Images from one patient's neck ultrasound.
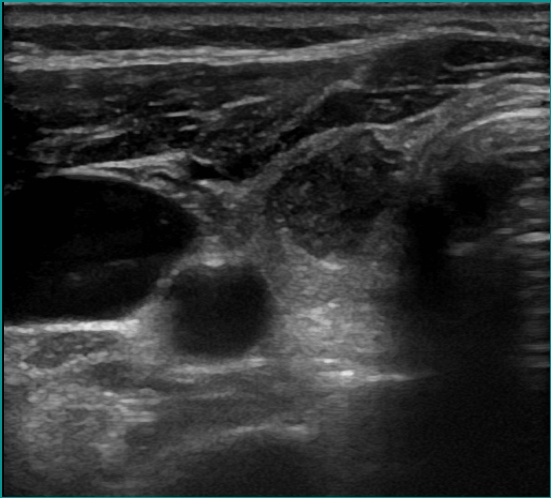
Image 1: Grey-scale, transverse.
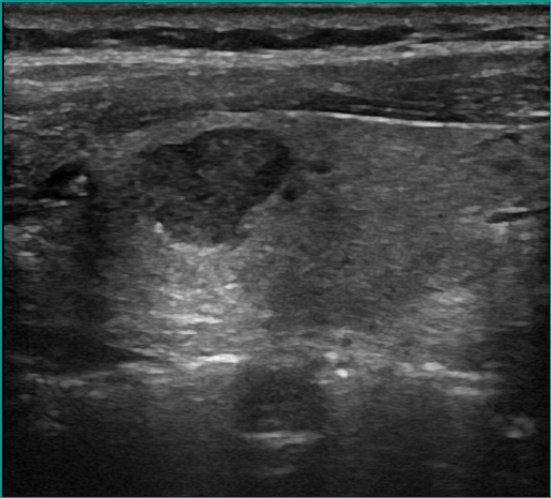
Image 2: Grey-scale.
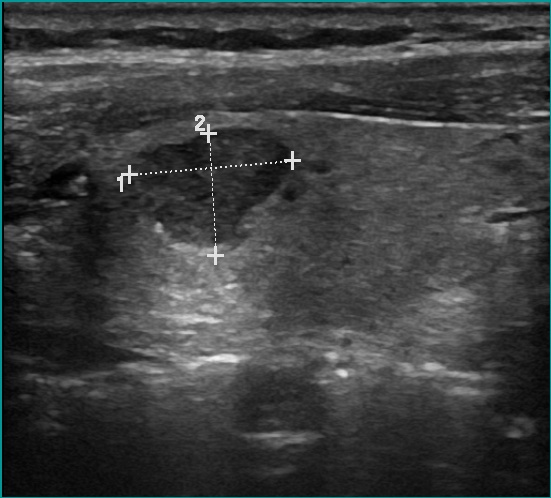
Image 3: Grey-scale, with calipers.
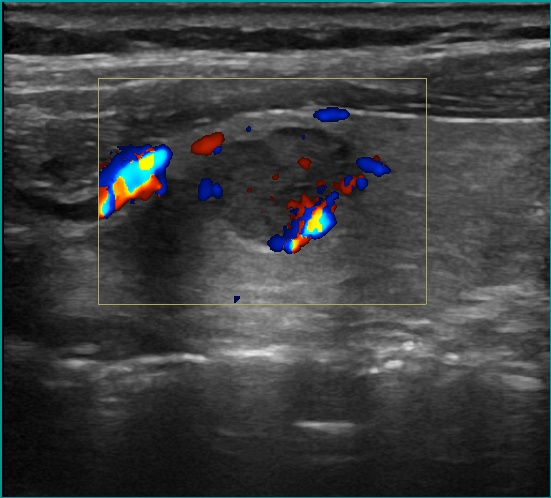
Image 4: Colour flow Doppler.
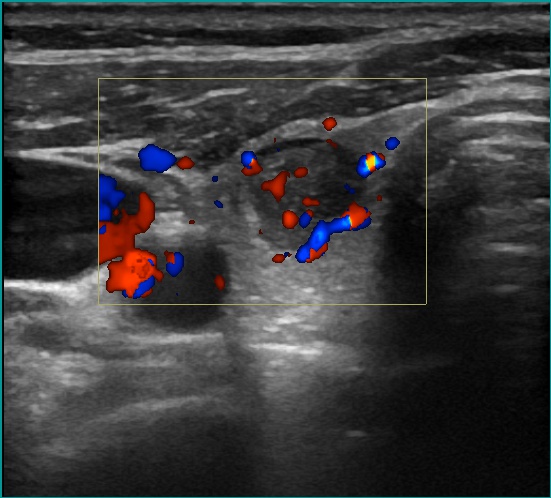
Image 5: Colour flow Doppler, transverse.
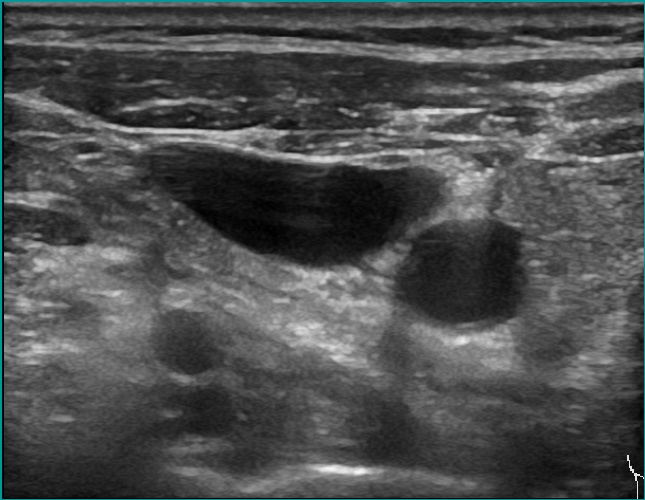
Image 6: Grey-scale.
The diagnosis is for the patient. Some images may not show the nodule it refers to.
Pathology after thyroid surgery: malignant.